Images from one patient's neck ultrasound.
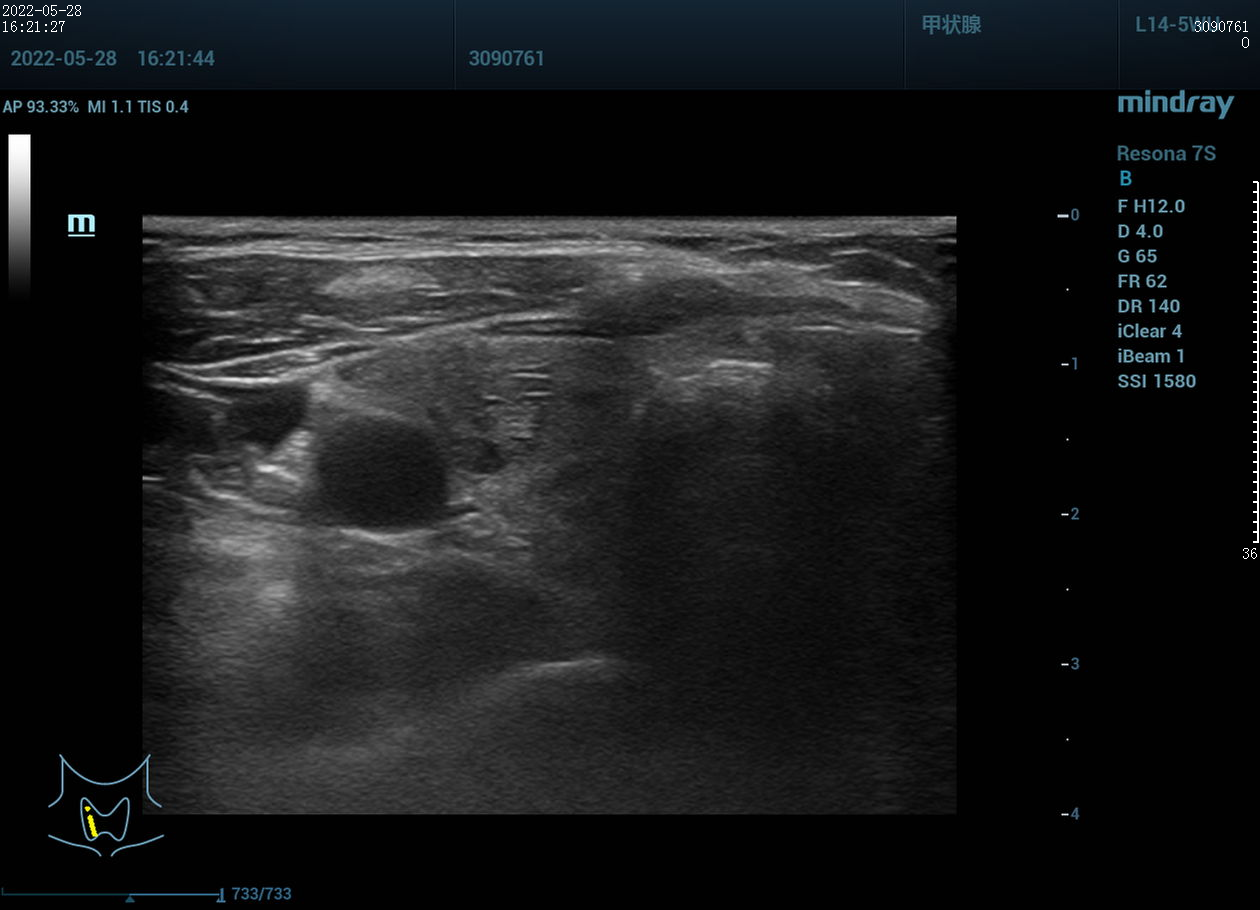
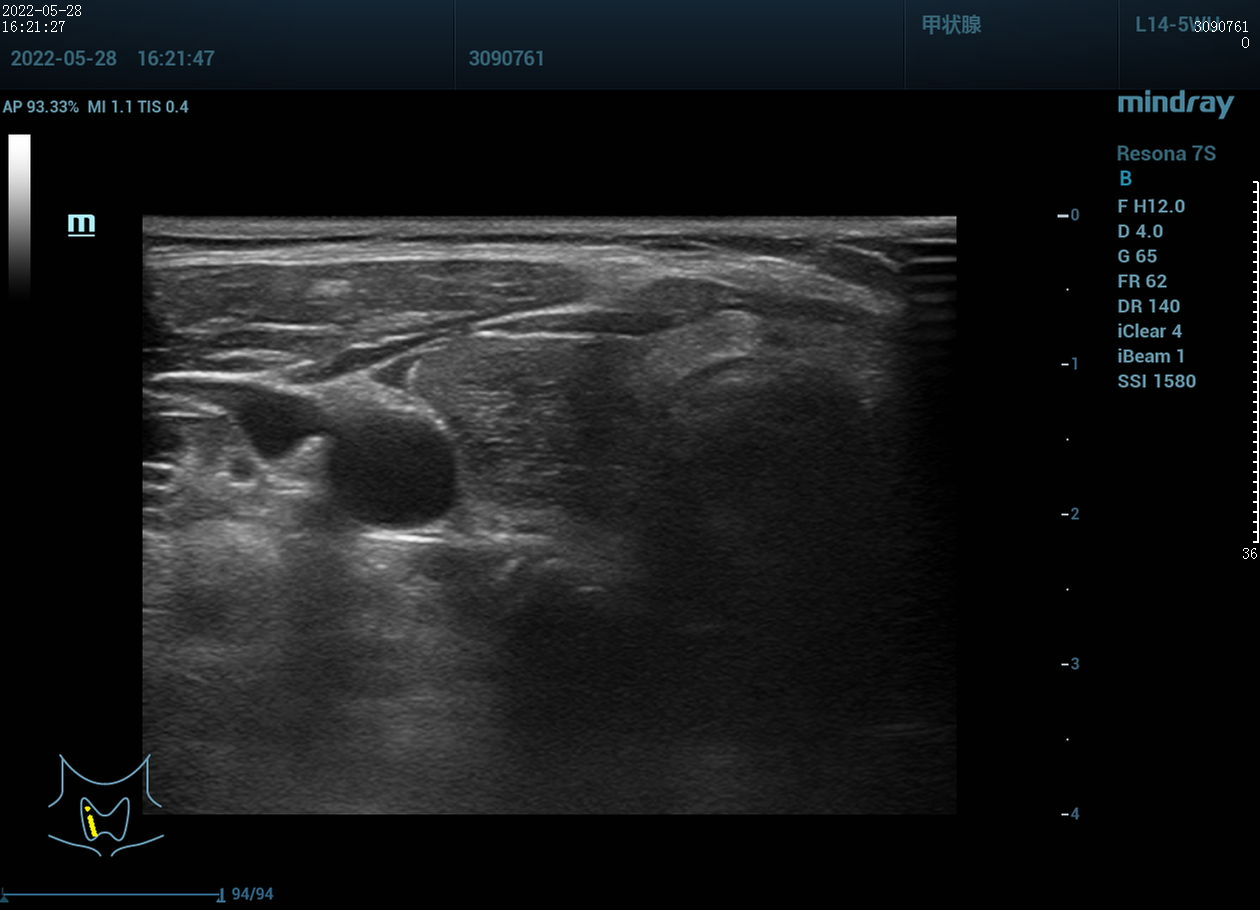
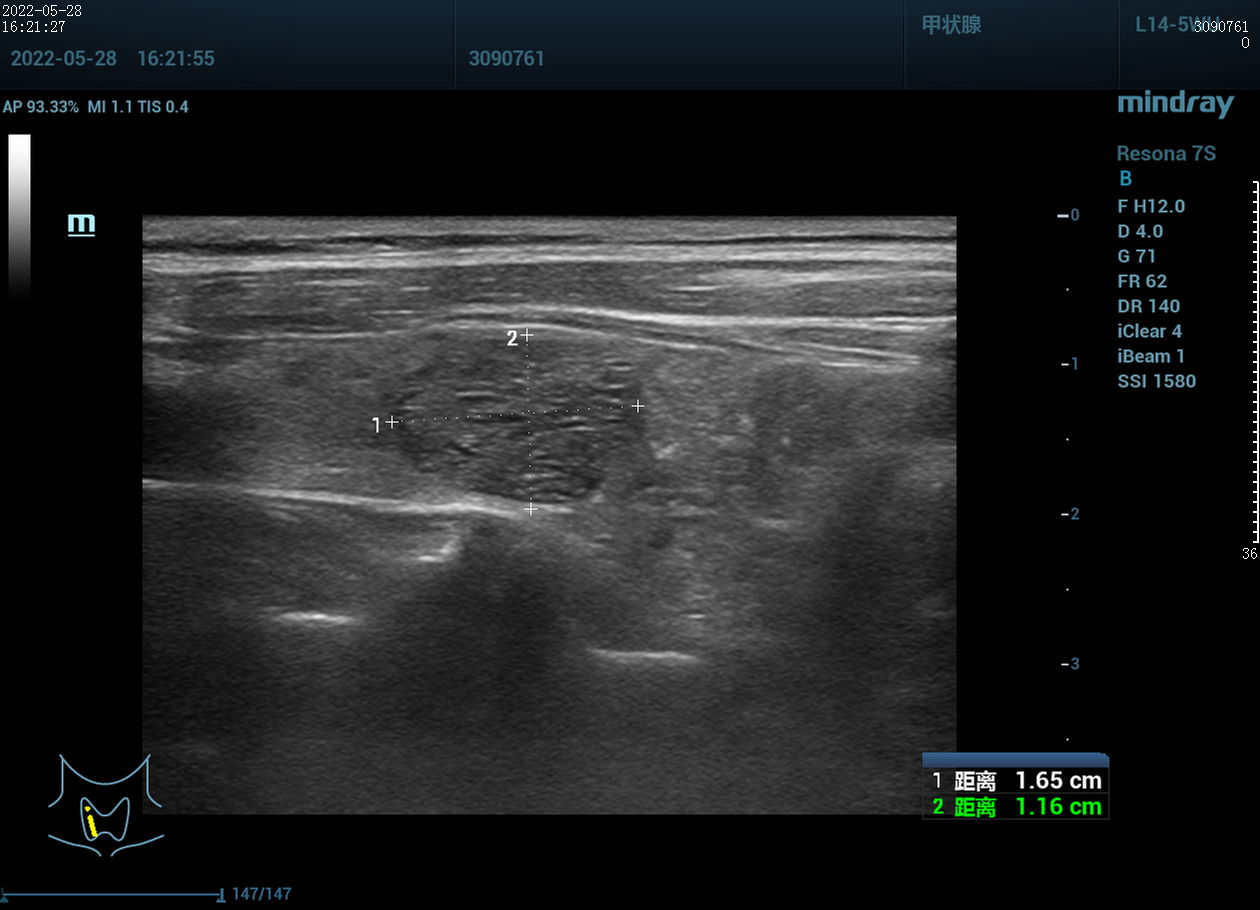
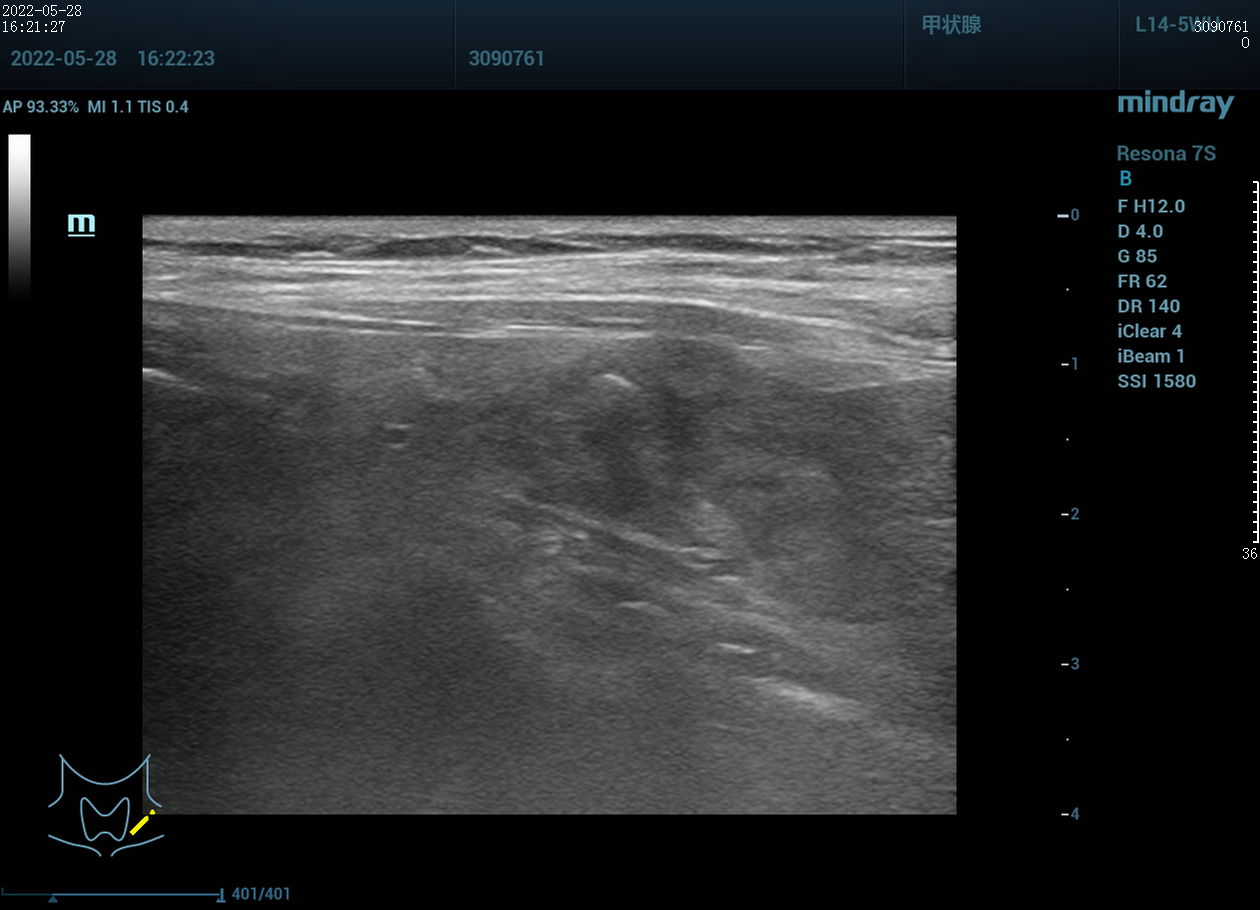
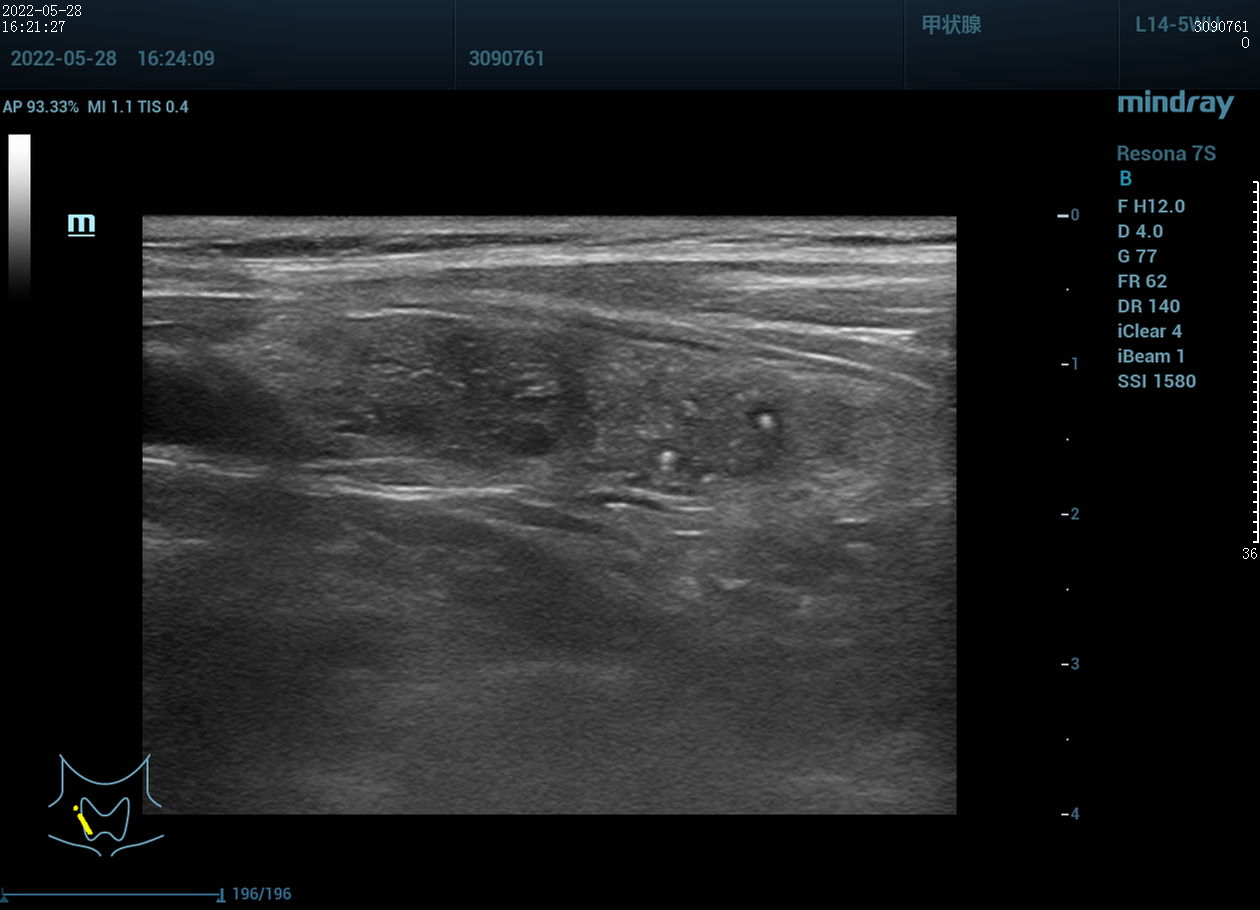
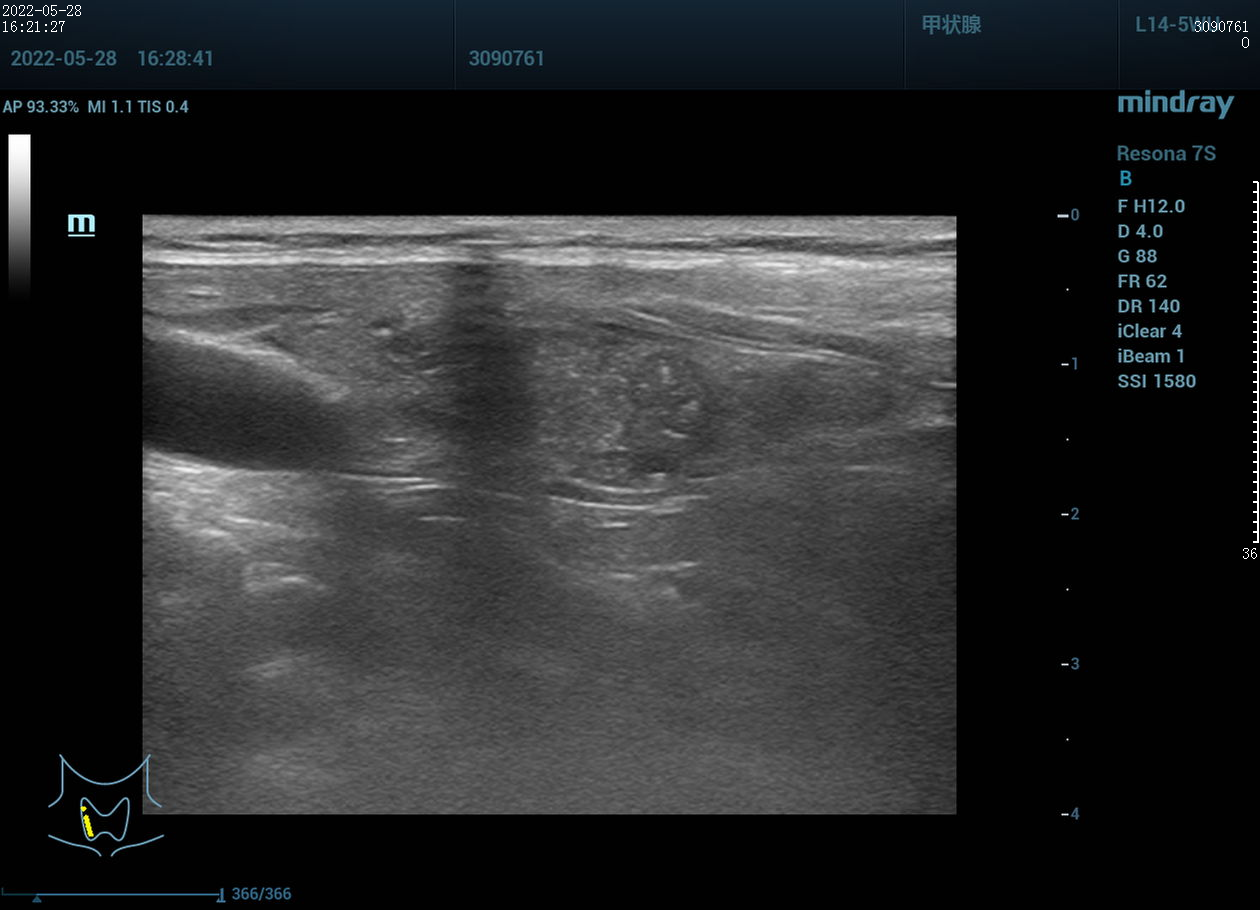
Grey-scale: all images. Longitudinal: image 3. Calipers are placed on image 3.
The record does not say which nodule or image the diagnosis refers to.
The patient had thyroid surgery, and histology showed benign disease.